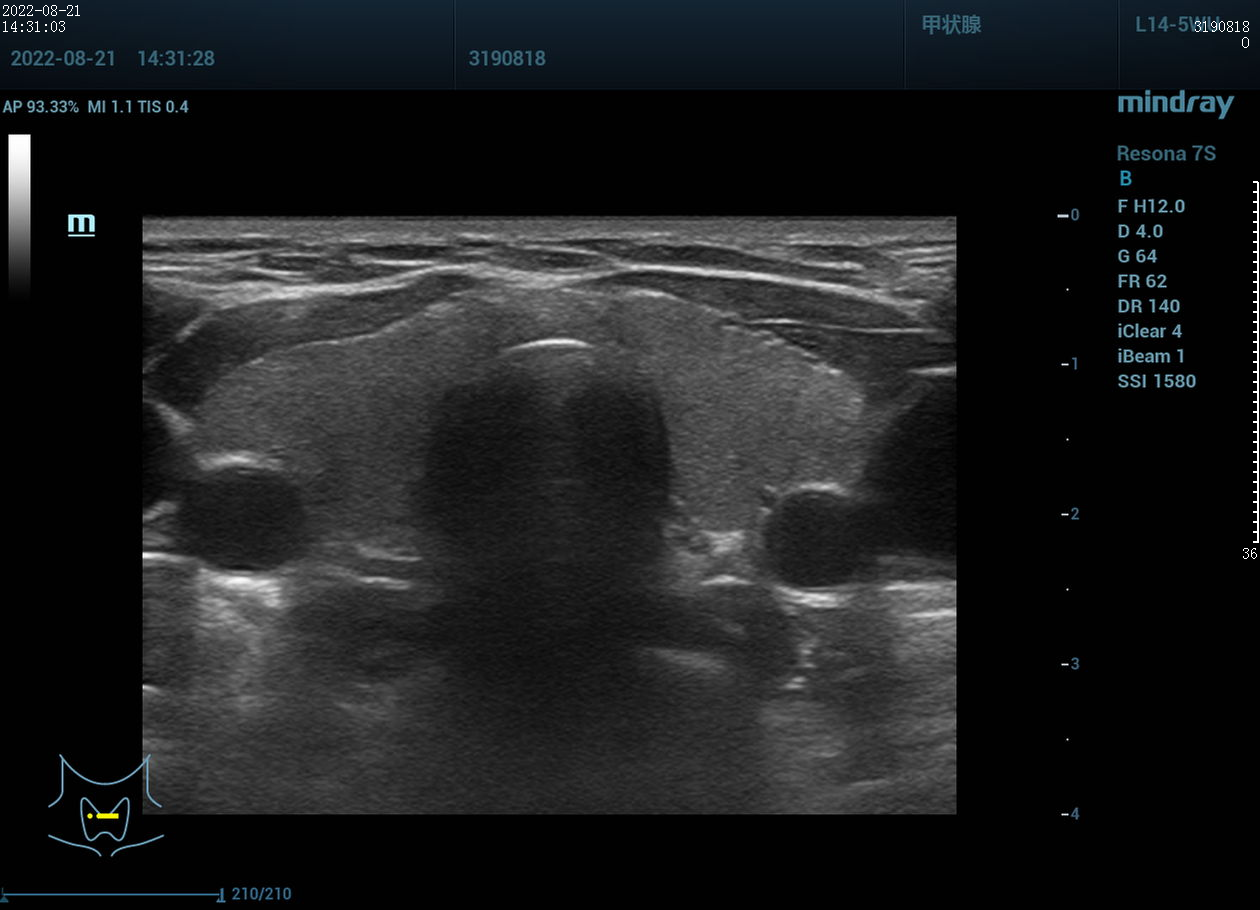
Ultrasound of the thyroid and neck.
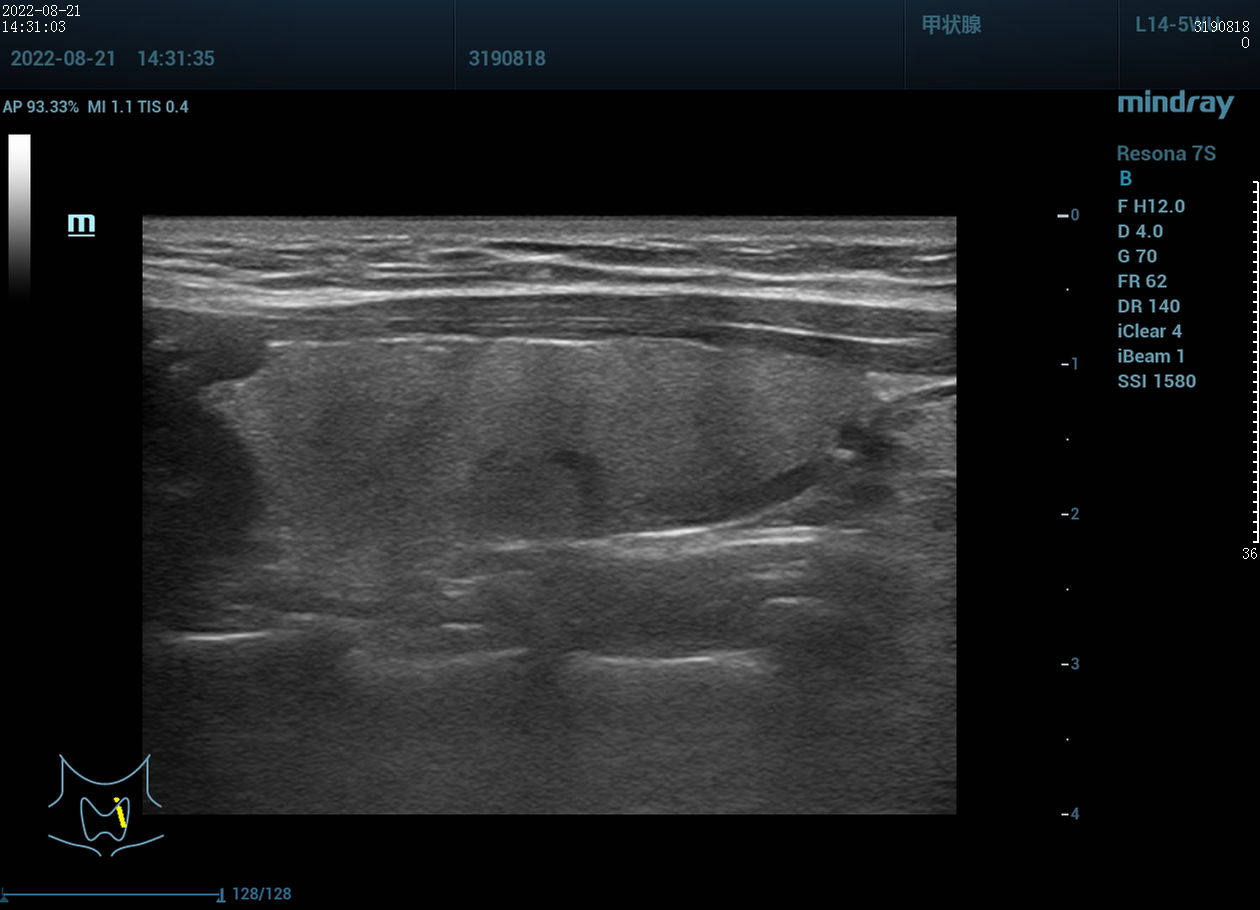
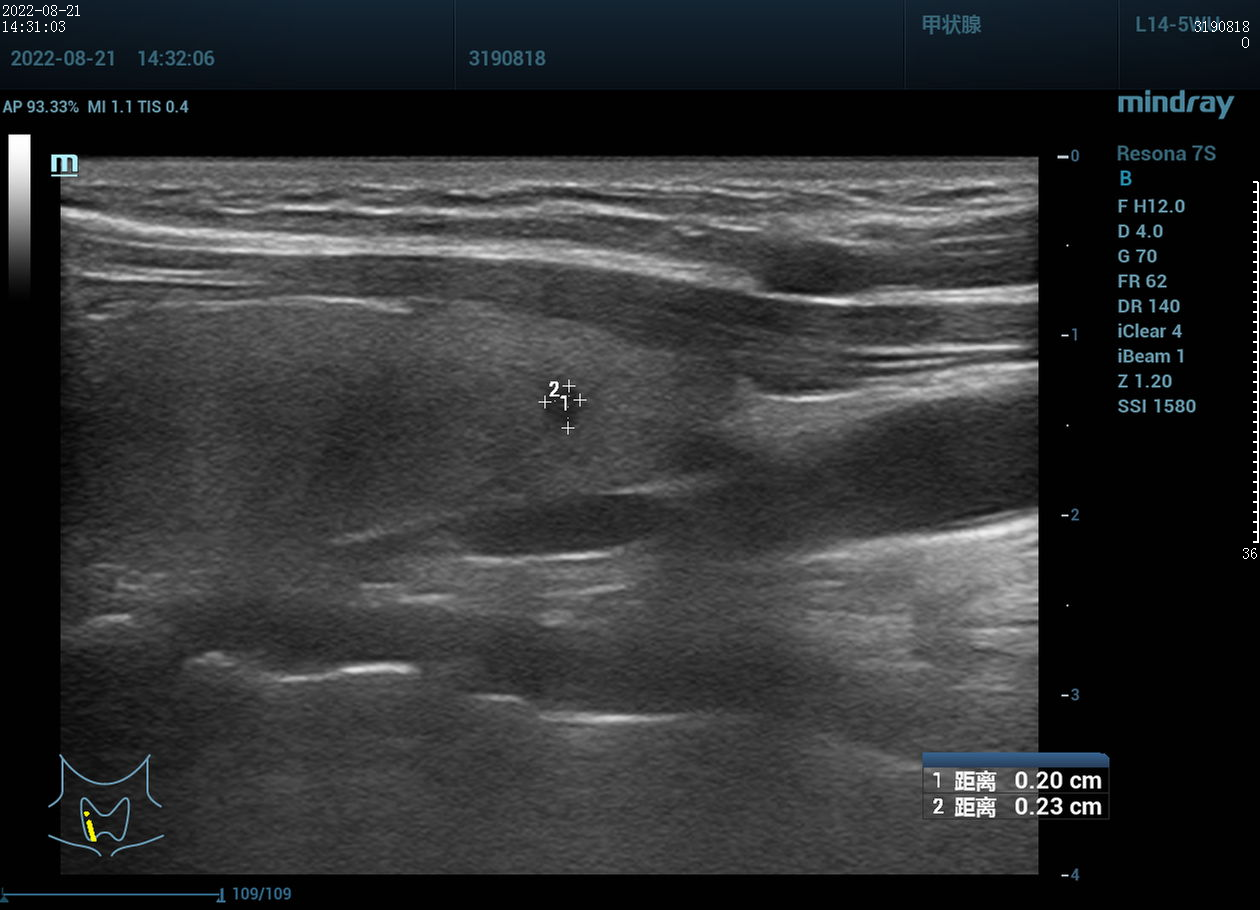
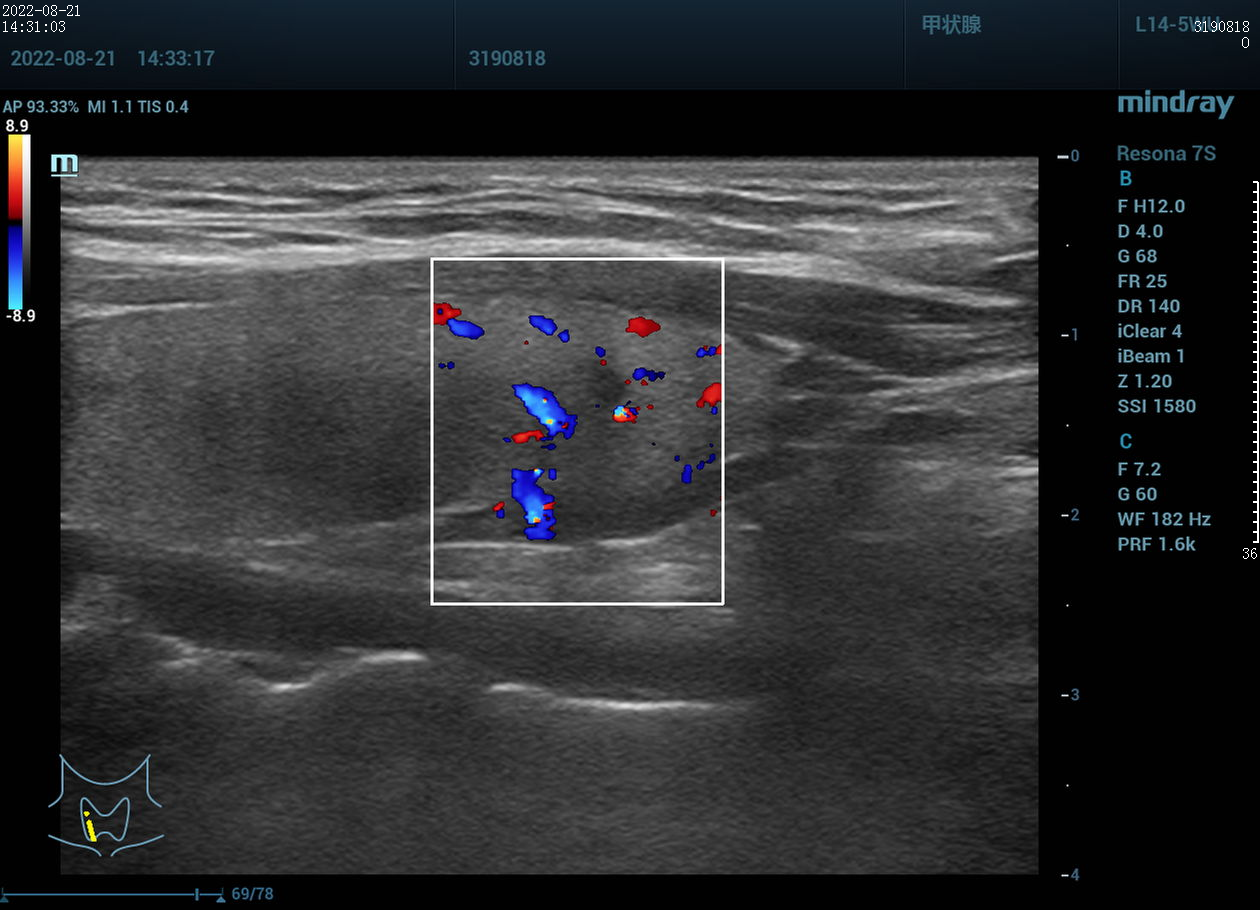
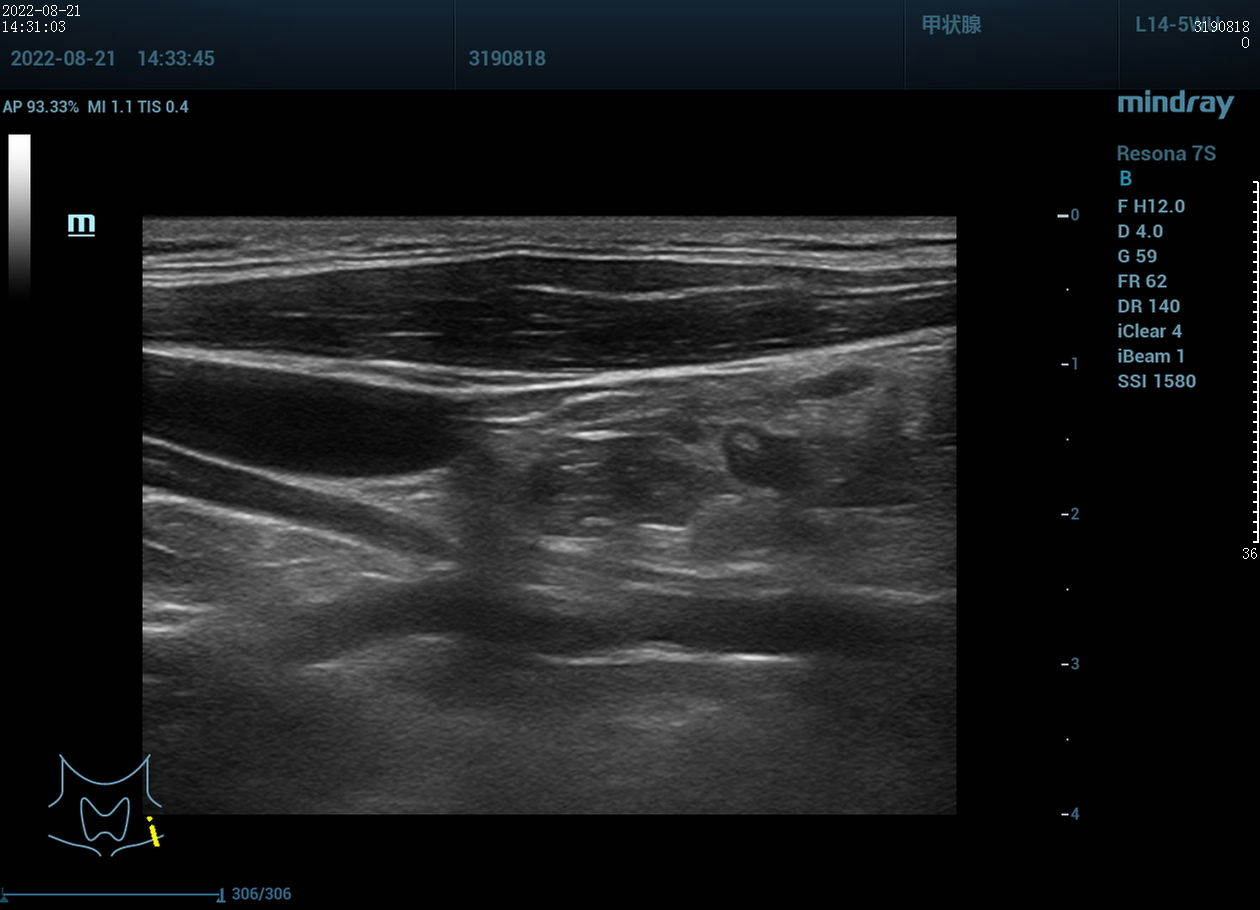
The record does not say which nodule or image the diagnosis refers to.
{"images": [{"image": 1, "mode": "B-mode", "plane": "transverse", "calipers": false}, {"image": 2, "mode": "B-mode", "plane": "longitudinal", "calipers": false}, {"image": 3, "mode": "B-mode", "plane": "longitudinal", "calipers": true}, {"image": 4, "mode": "colour Doppler", "plane": "longitudinal", "calipers": false}, {"image": 5, "mode": "B-mode", "plane": null, "calipers": false}], "surgical_pathology": "malignant"}